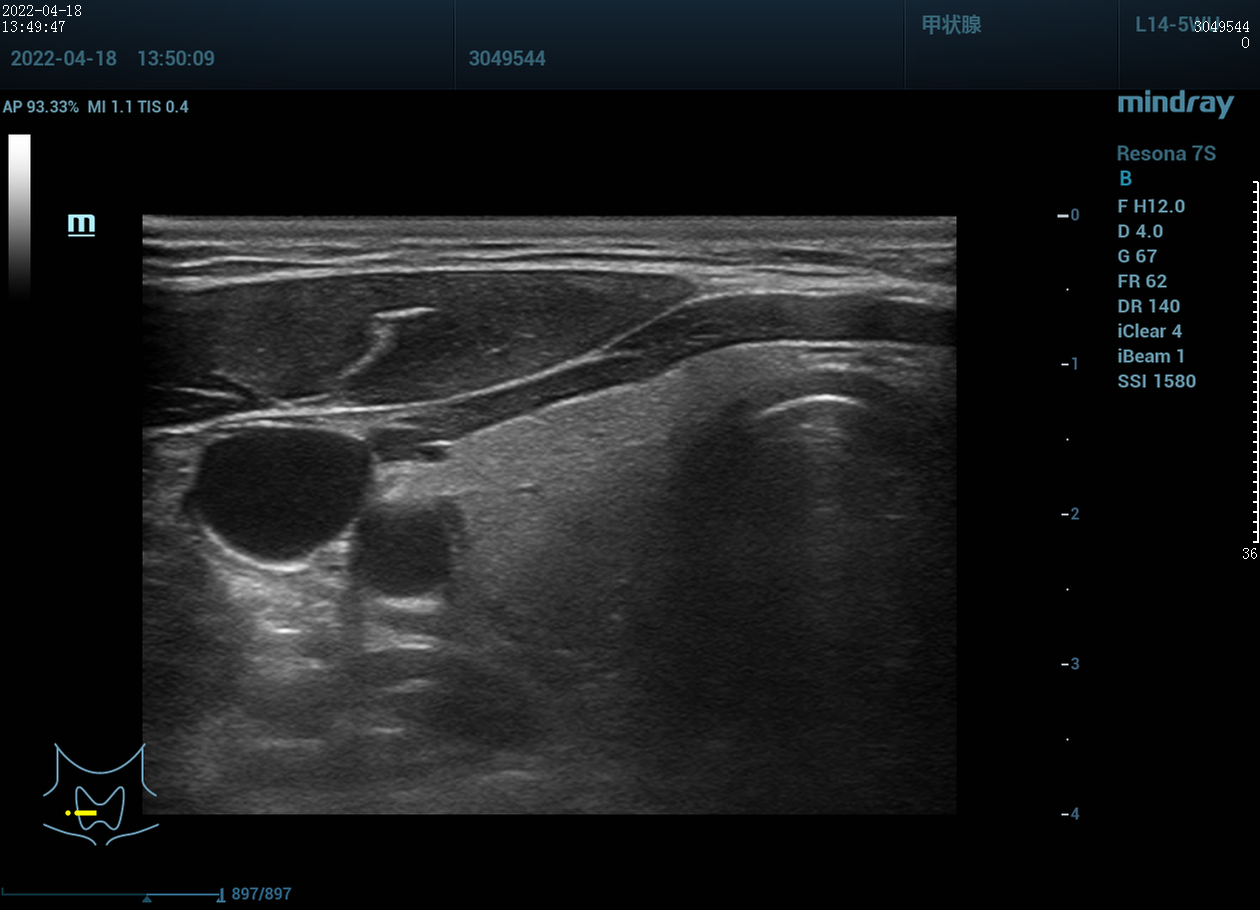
Thyroid and neck sonography.
Image 1: B-mode, transverse.
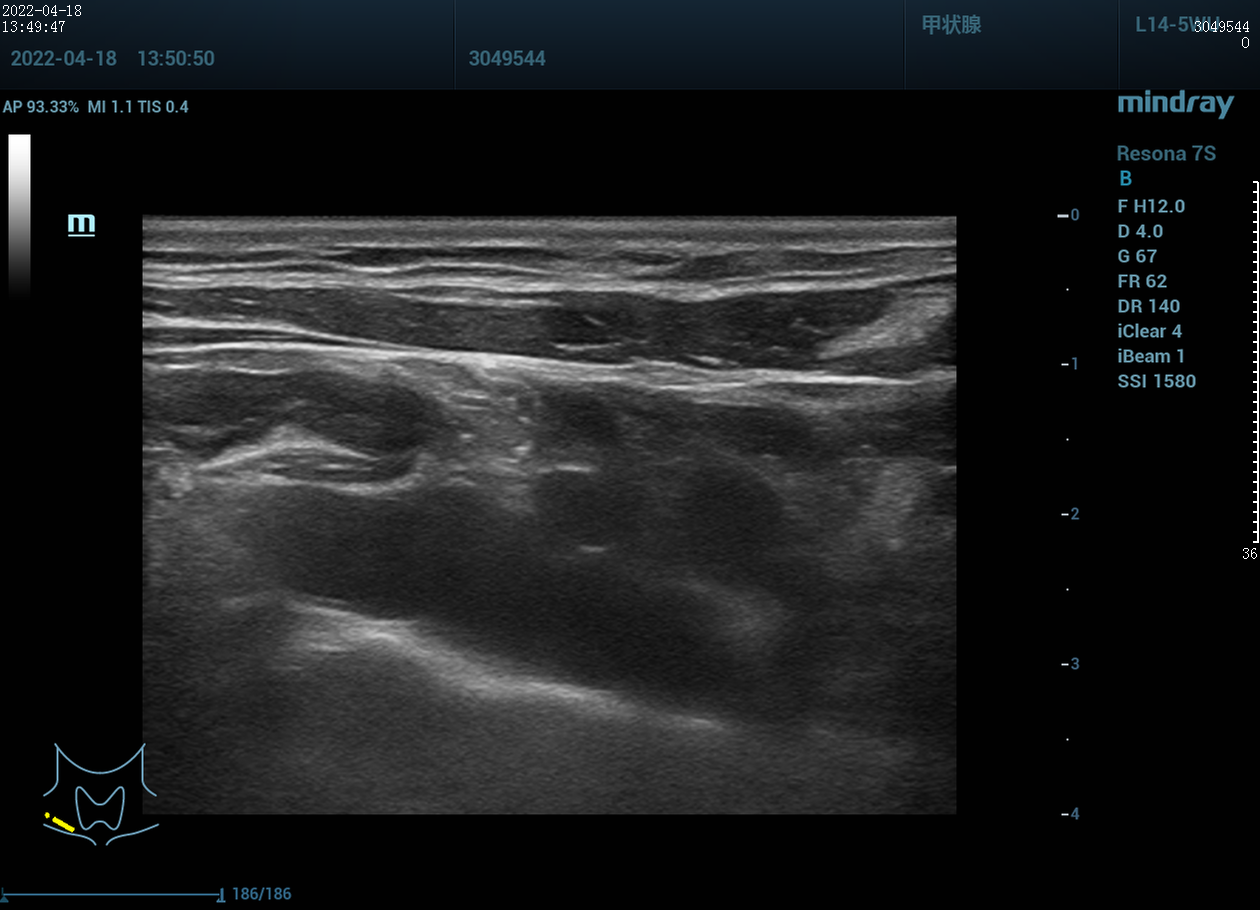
Image 2: B-mode.
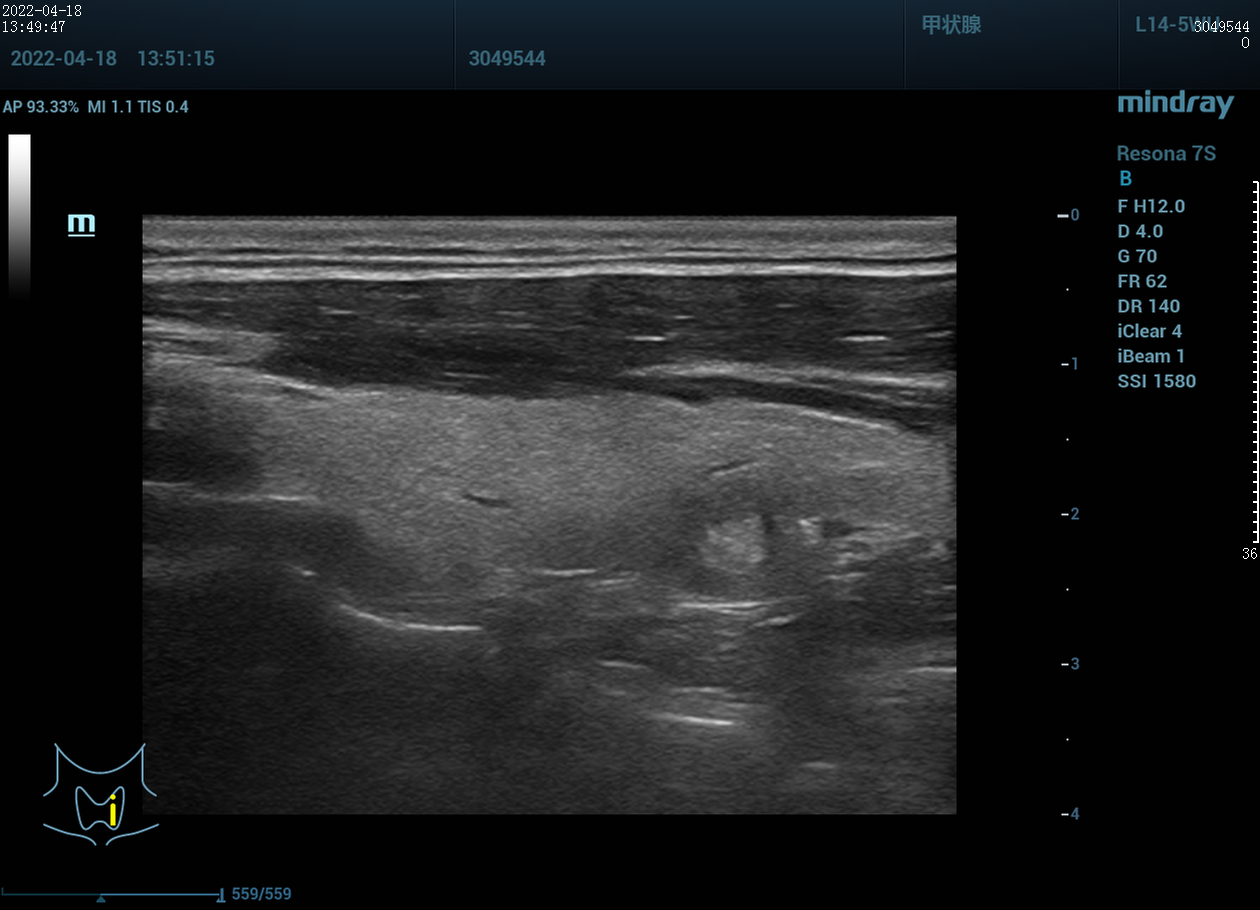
Image 3: B-mode, longitudinal.
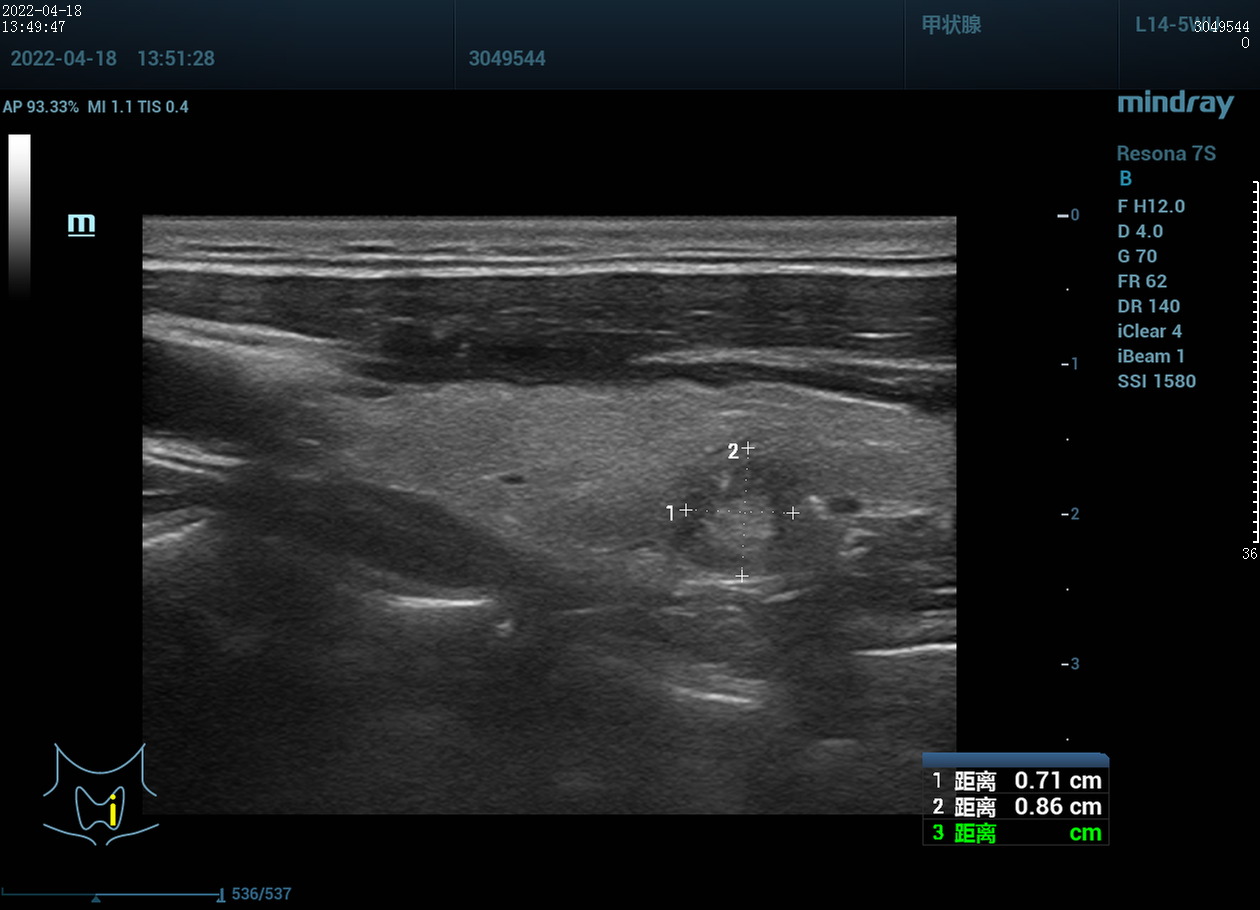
Image 4: B-mode, longitudinal, calipers placed.
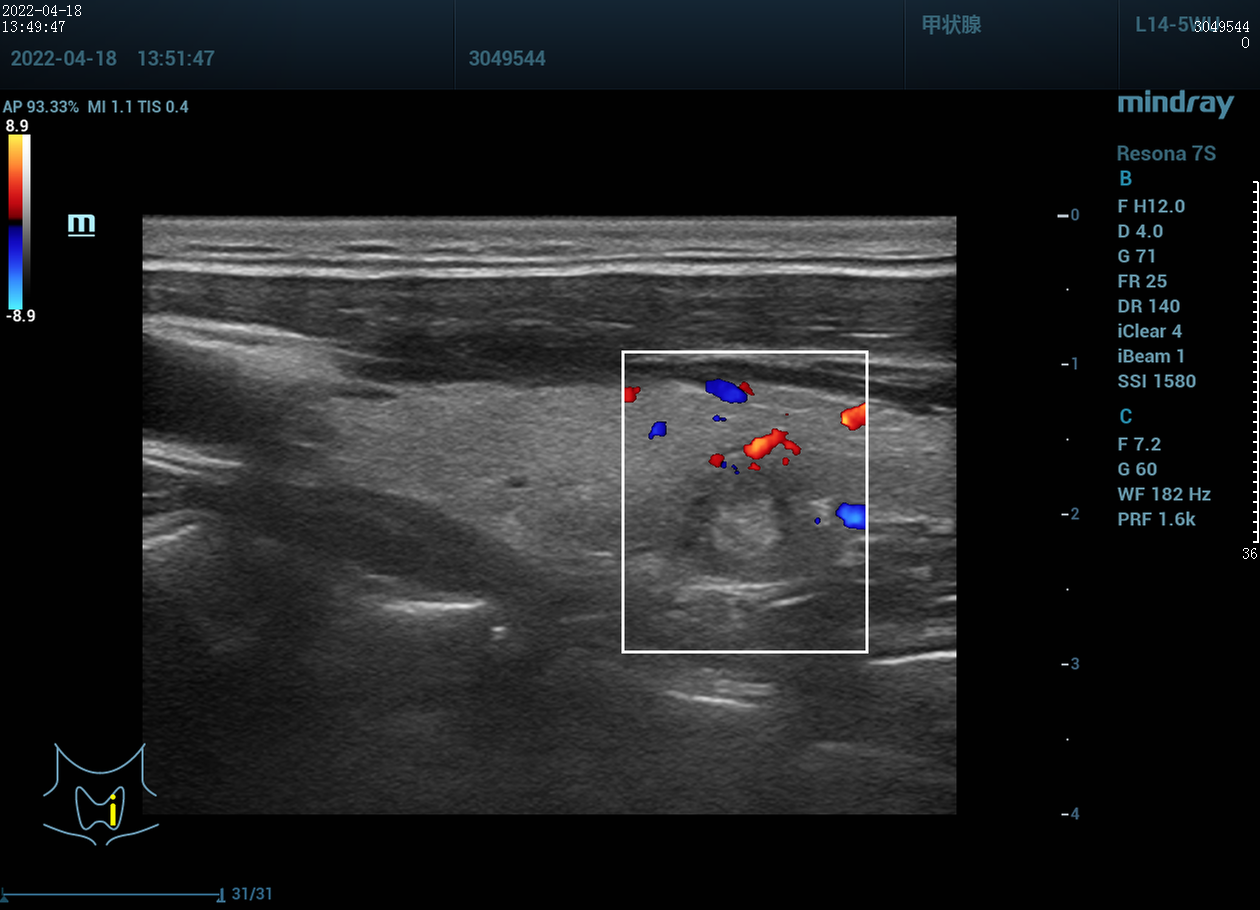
Image 5: Colour Doppler, longitudinal.
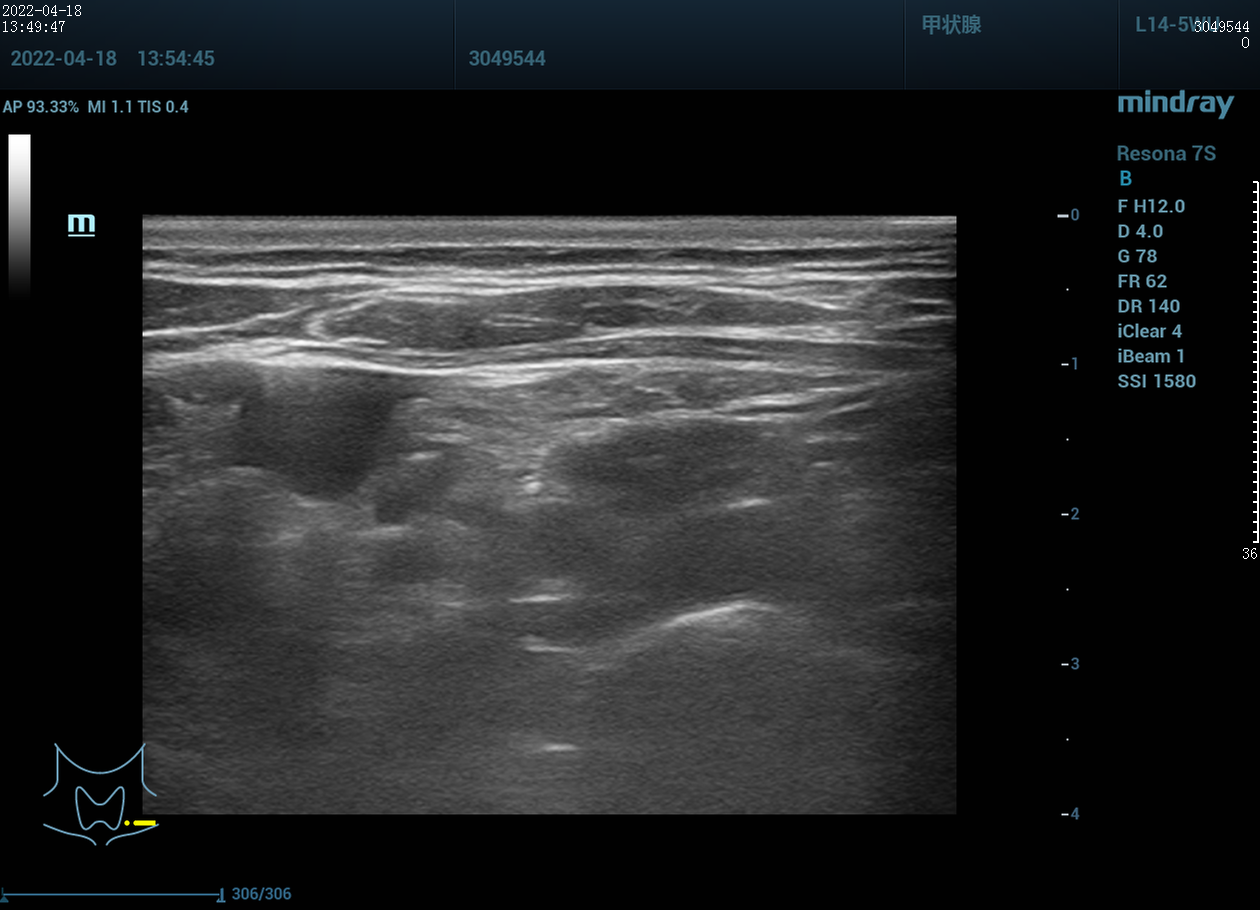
Image 6: B-mode.
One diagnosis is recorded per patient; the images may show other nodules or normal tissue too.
Final histological diagnosis after thyroidectomy: benign.